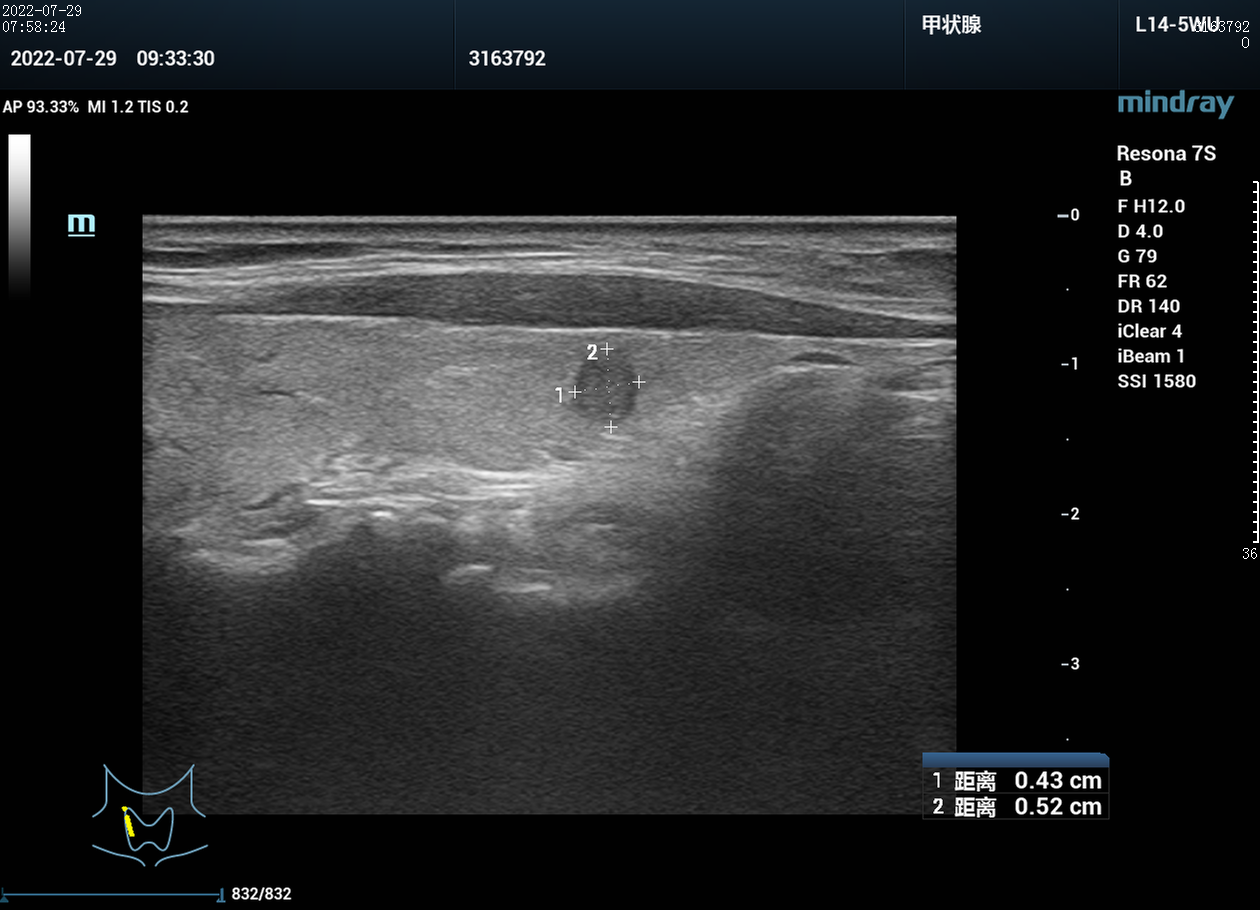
Thyroid ultrasound examination, with neck views.
Image 1: Grey-scale, longitudinal, with calipers.
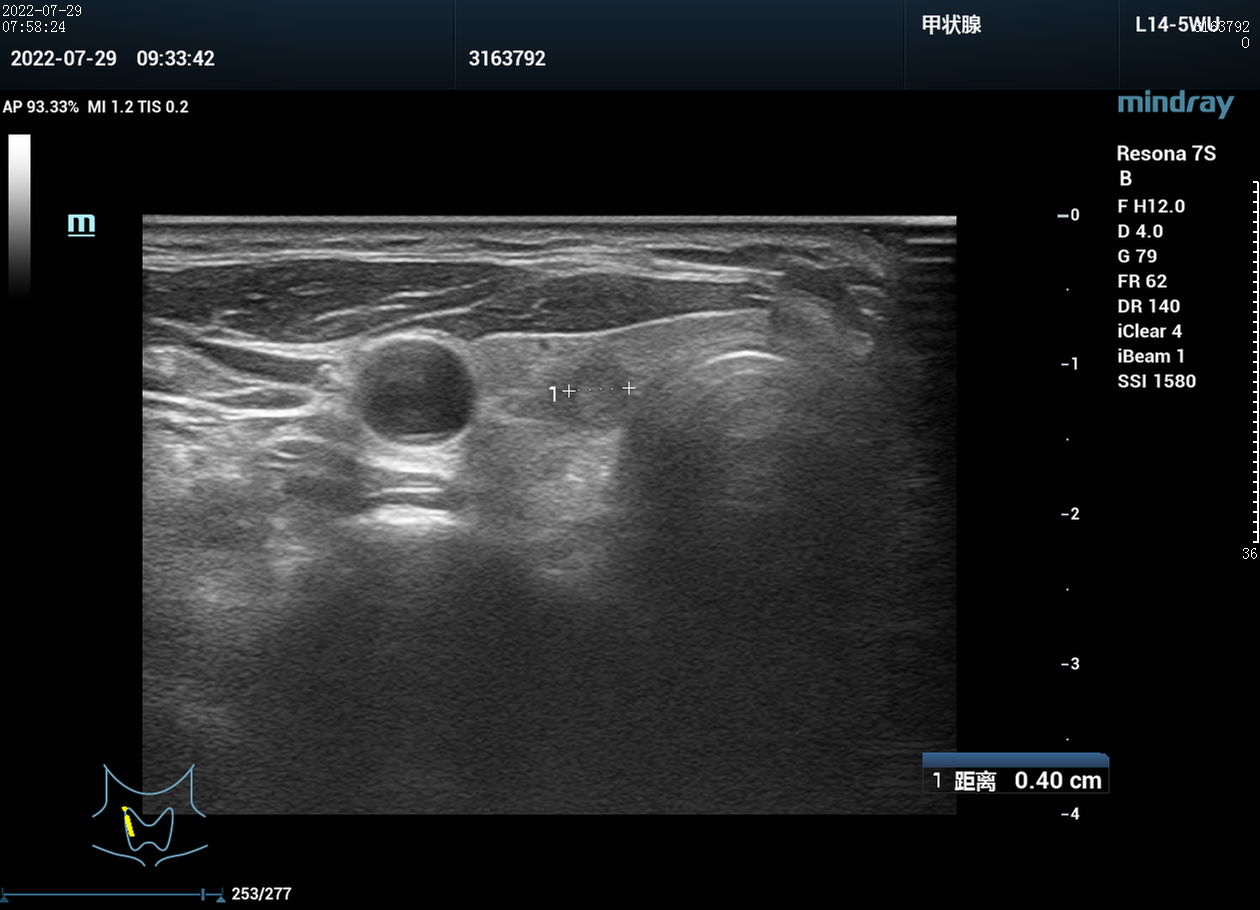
Image 2: Grey-scale, with calipers.
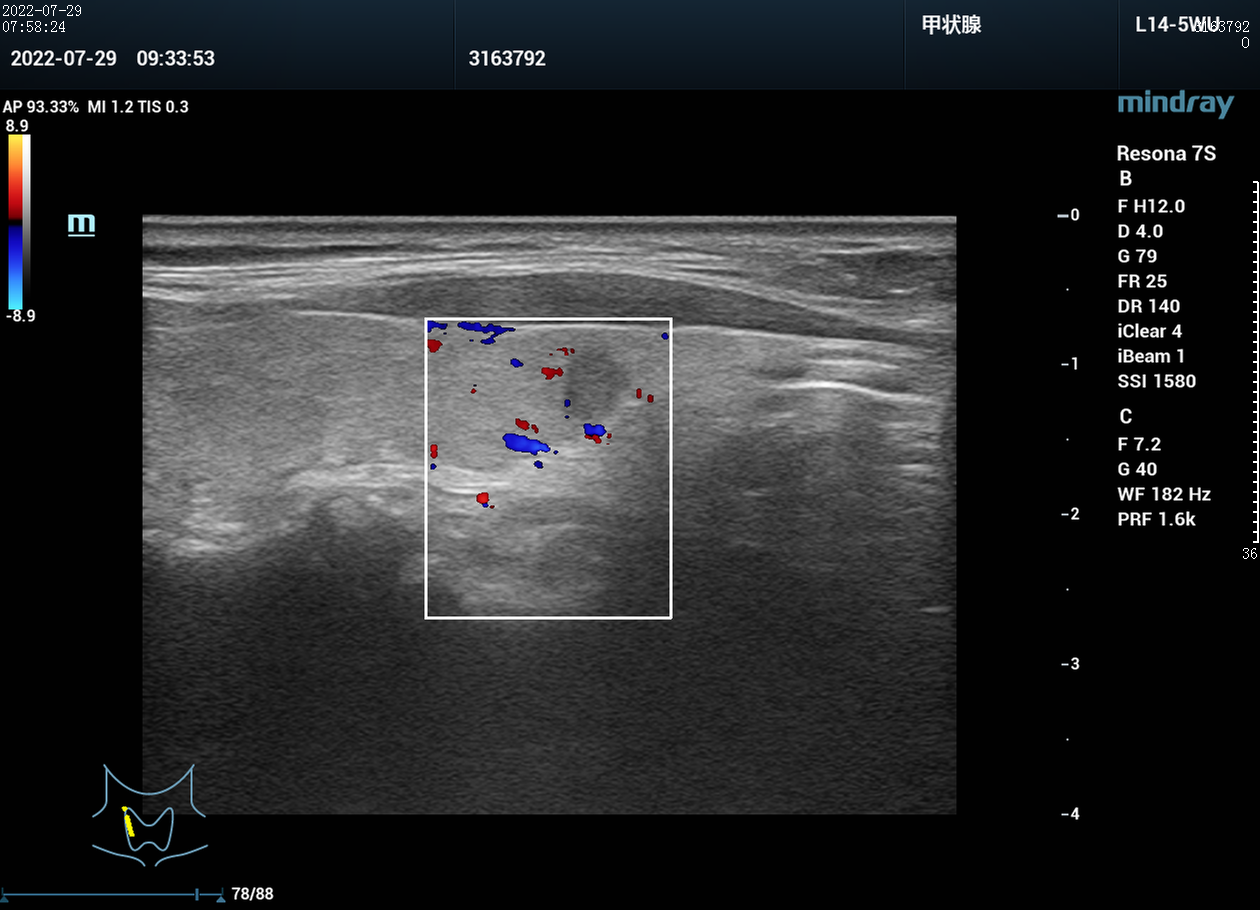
Image 3: Colour flow Doppler.
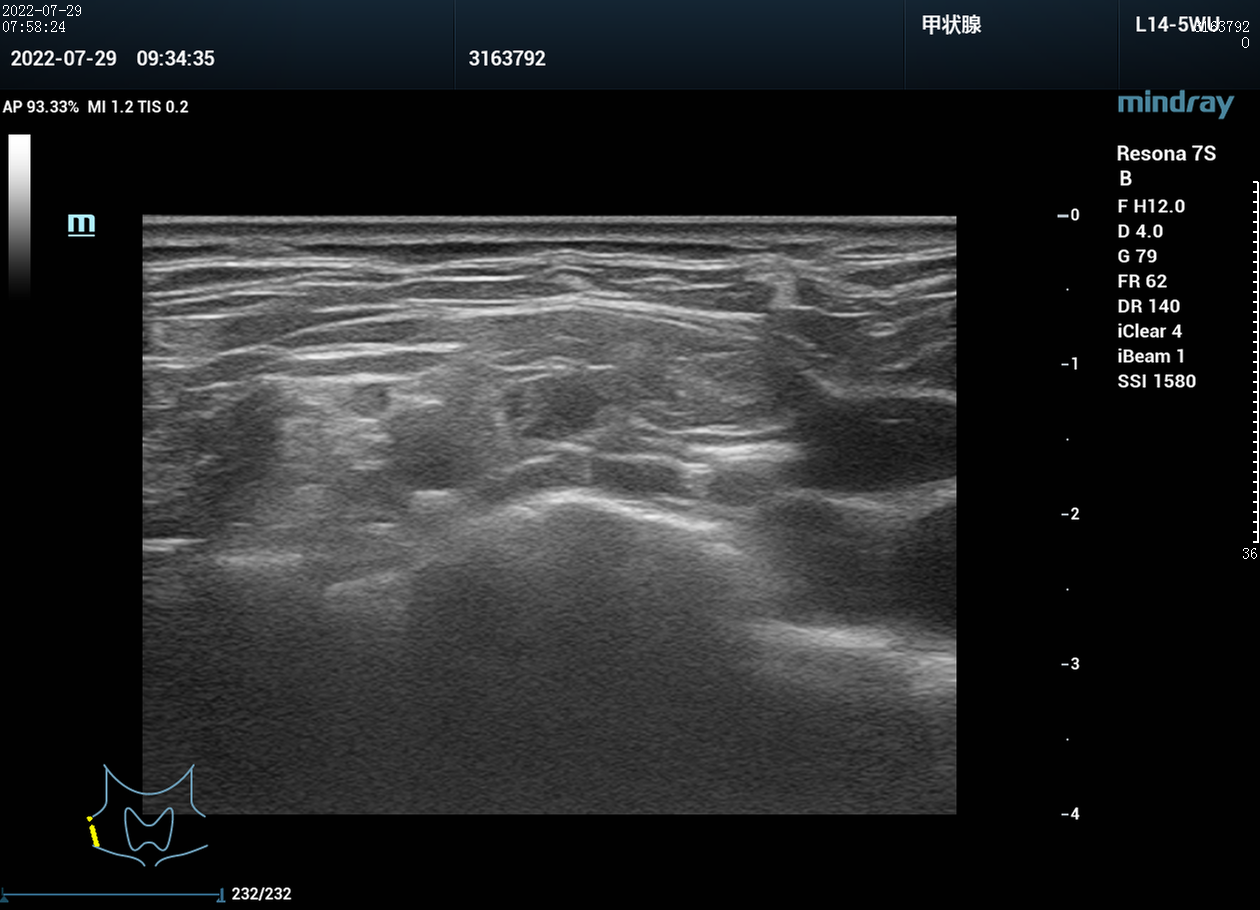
Image 4: Grey-scale.
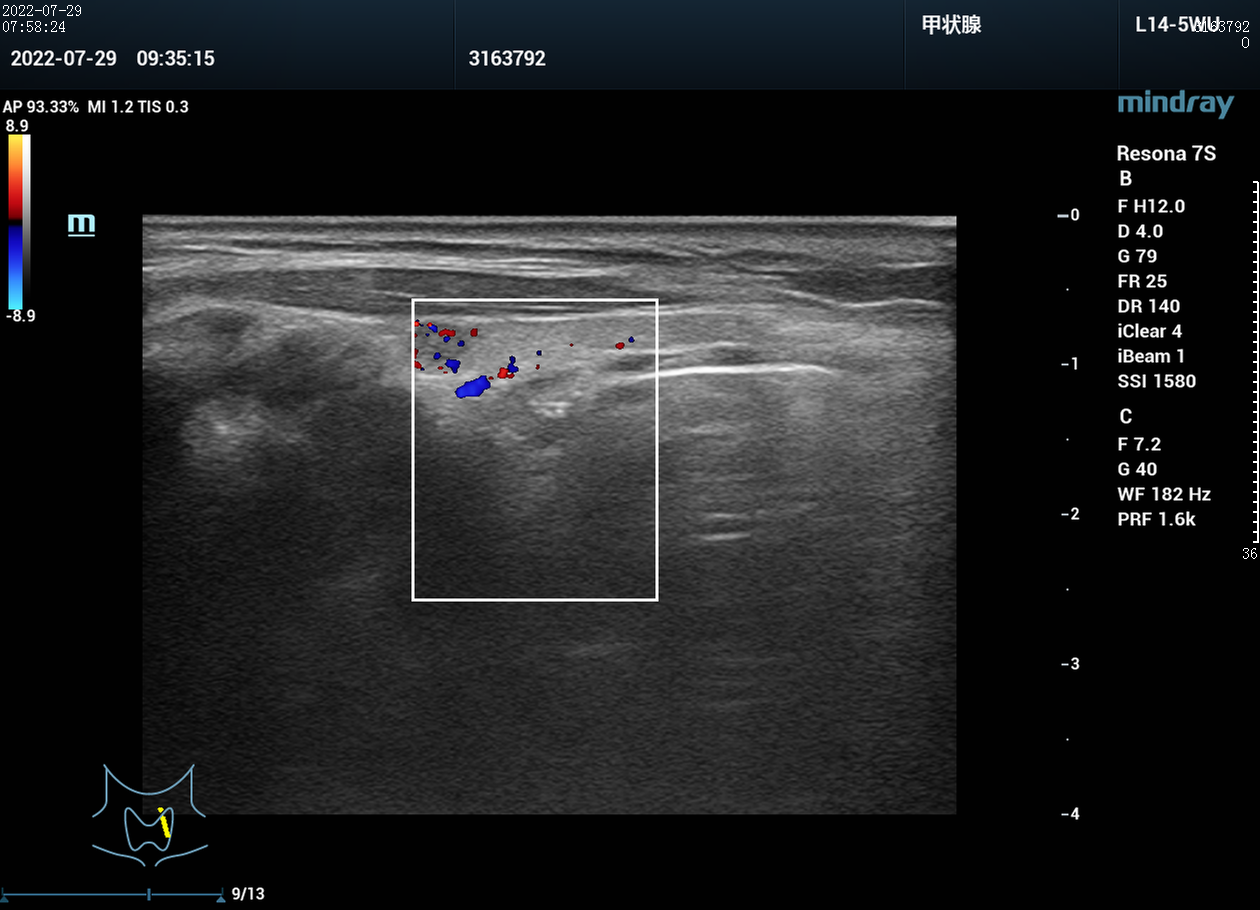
Image 5: Colour flow Doppler.
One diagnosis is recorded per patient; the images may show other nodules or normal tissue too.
The thyroid tissue removed at surgery was malignant on histology.